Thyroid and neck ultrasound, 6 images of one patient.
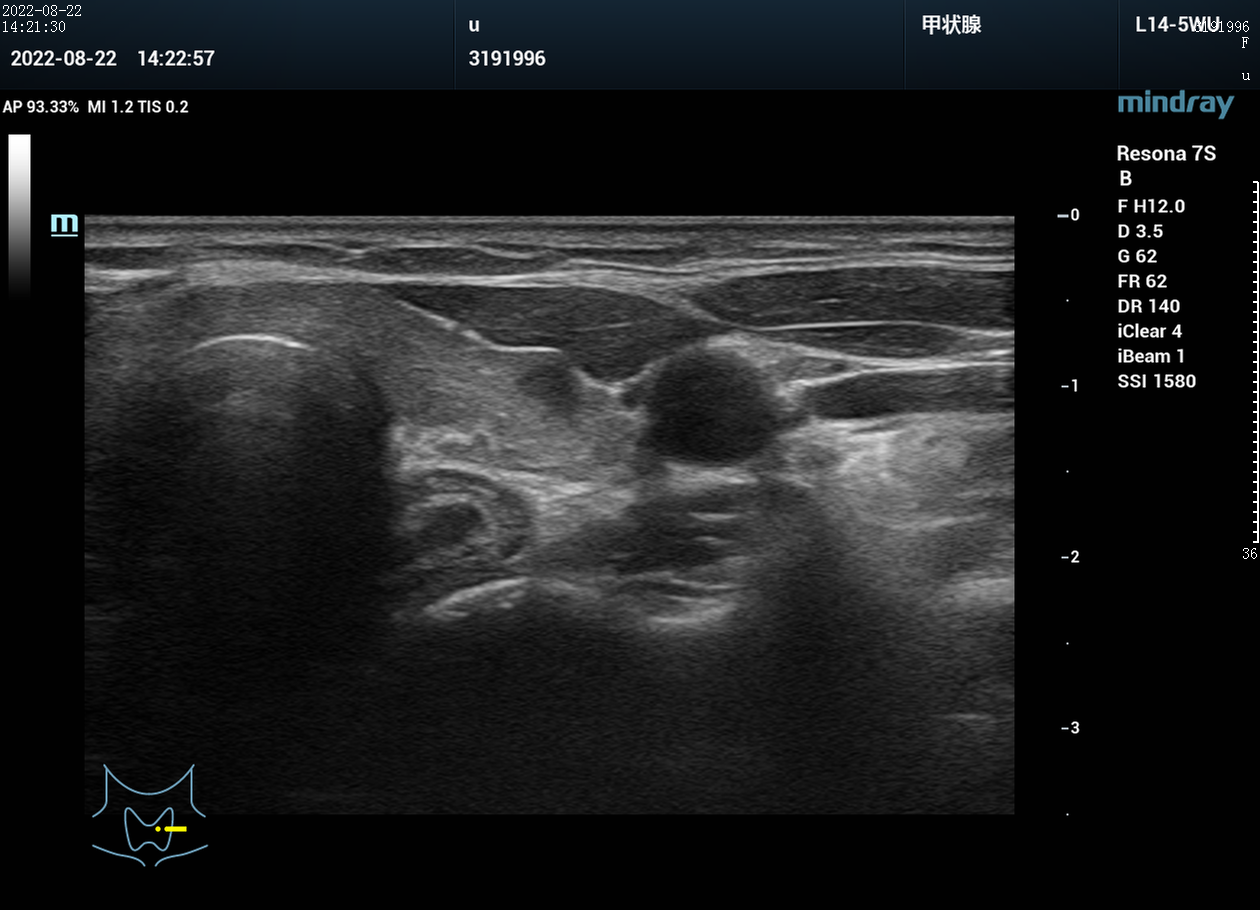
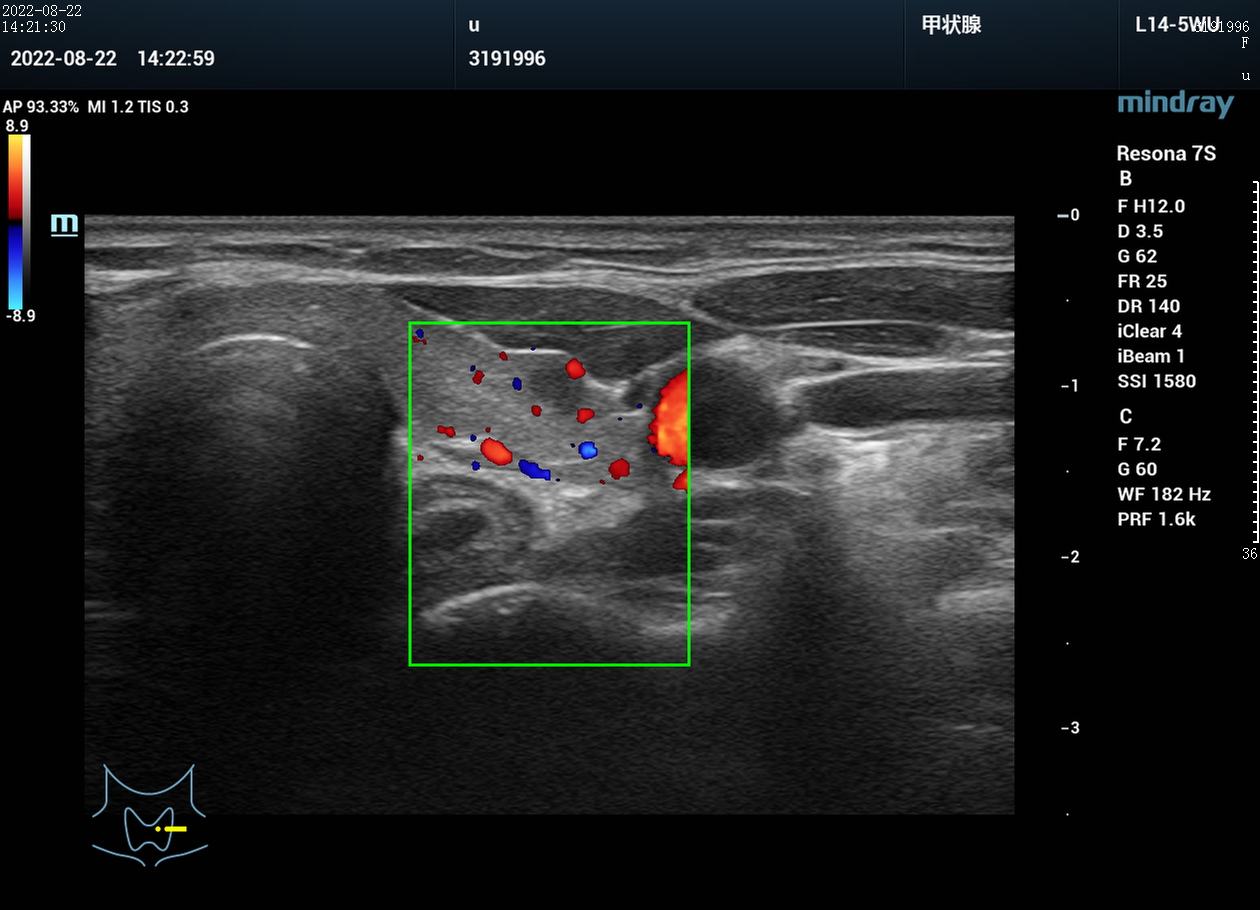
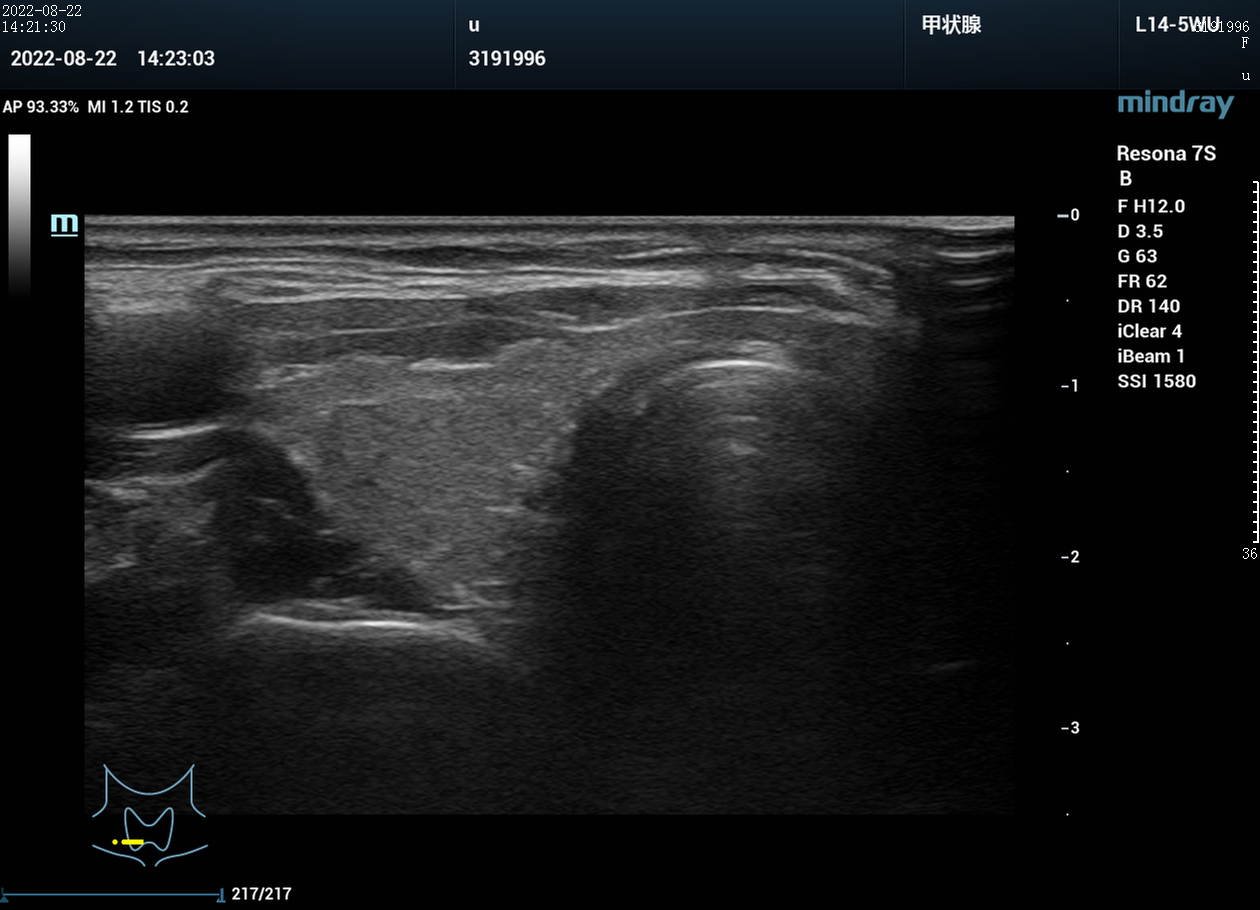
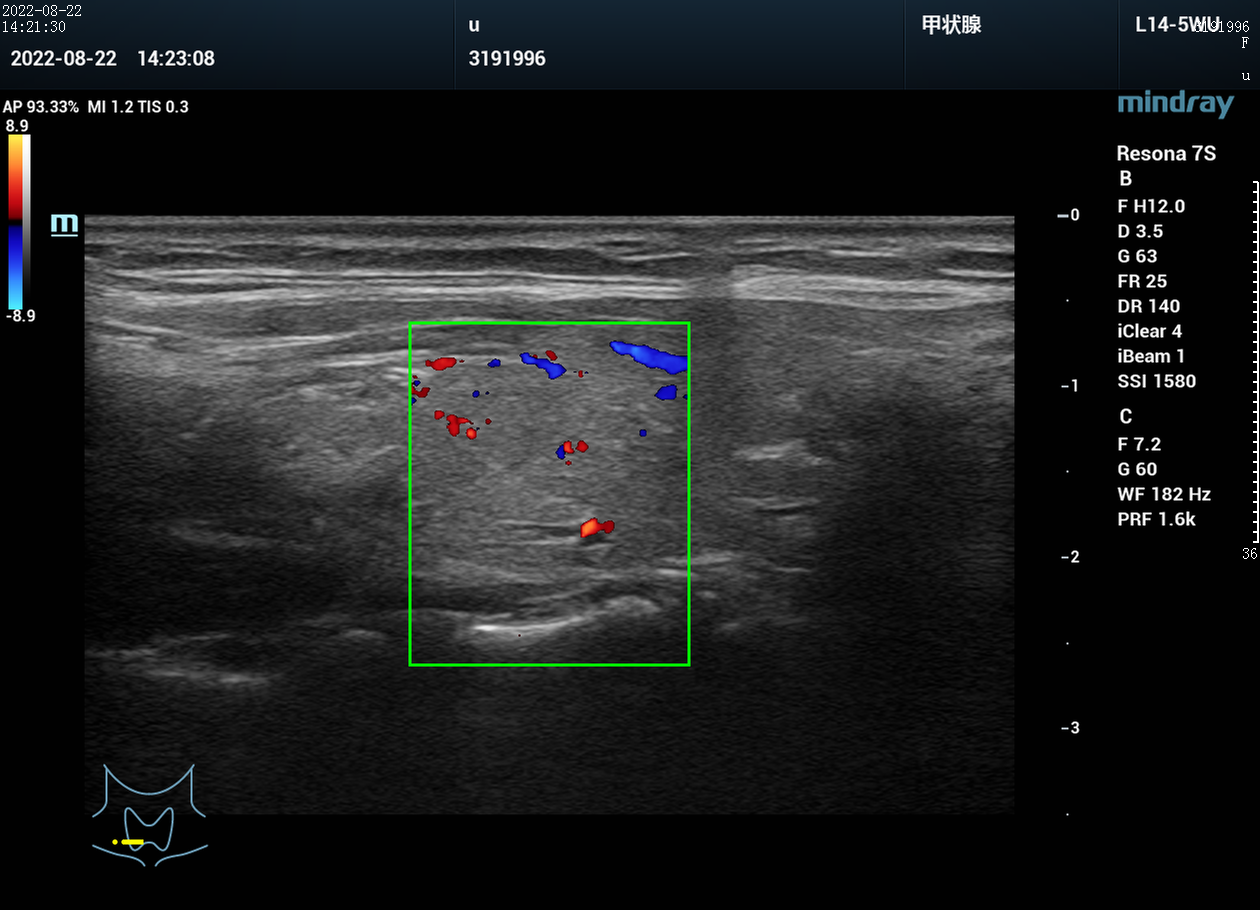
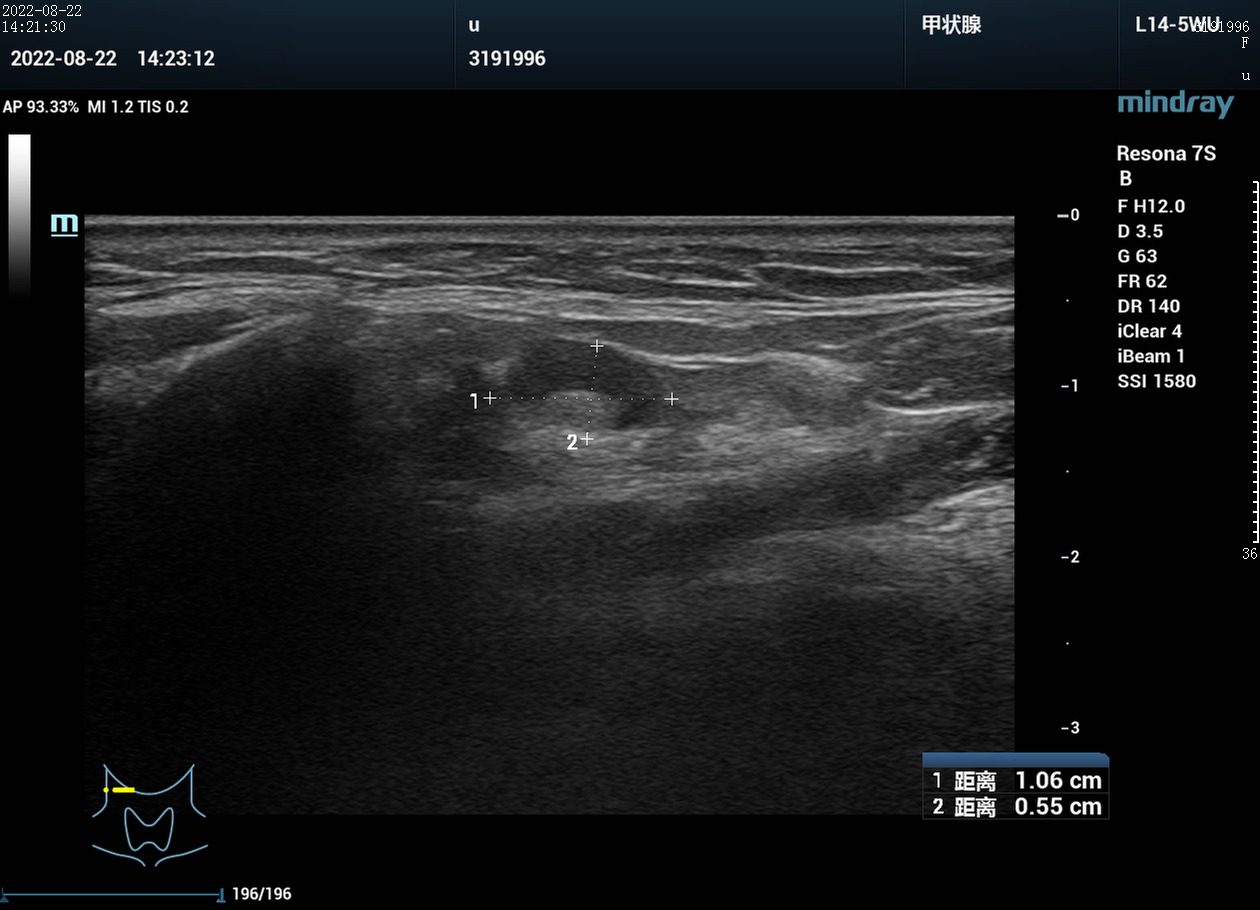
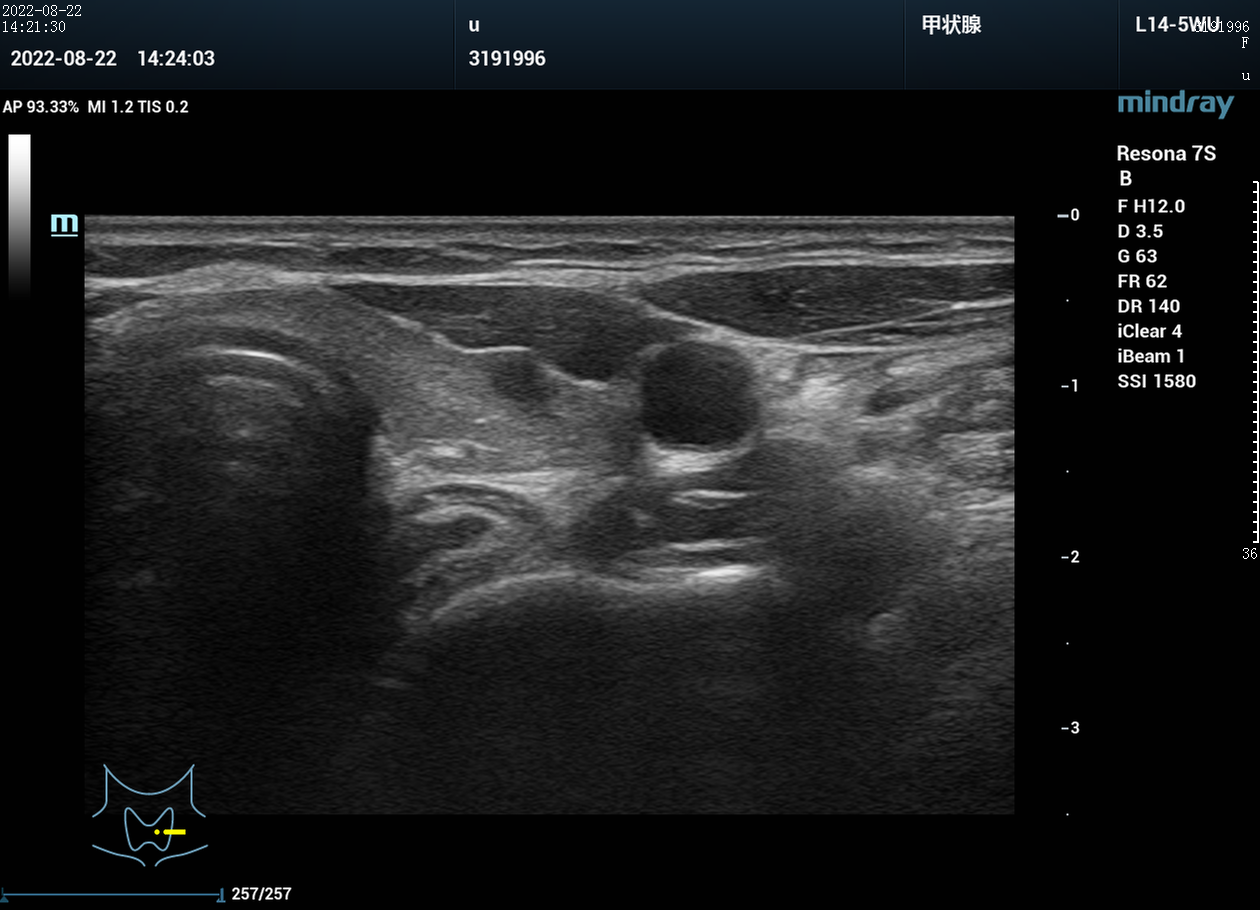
Grey-scale: images 1, 3, 5 and 6. Colour flow Doppler: images 2 and 4. Transverse: images 2, 3 and 4. Calipers on image 5.
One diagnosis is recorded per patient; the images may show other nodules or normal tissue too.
Final histological diagnosis after thyroidectomy: benign.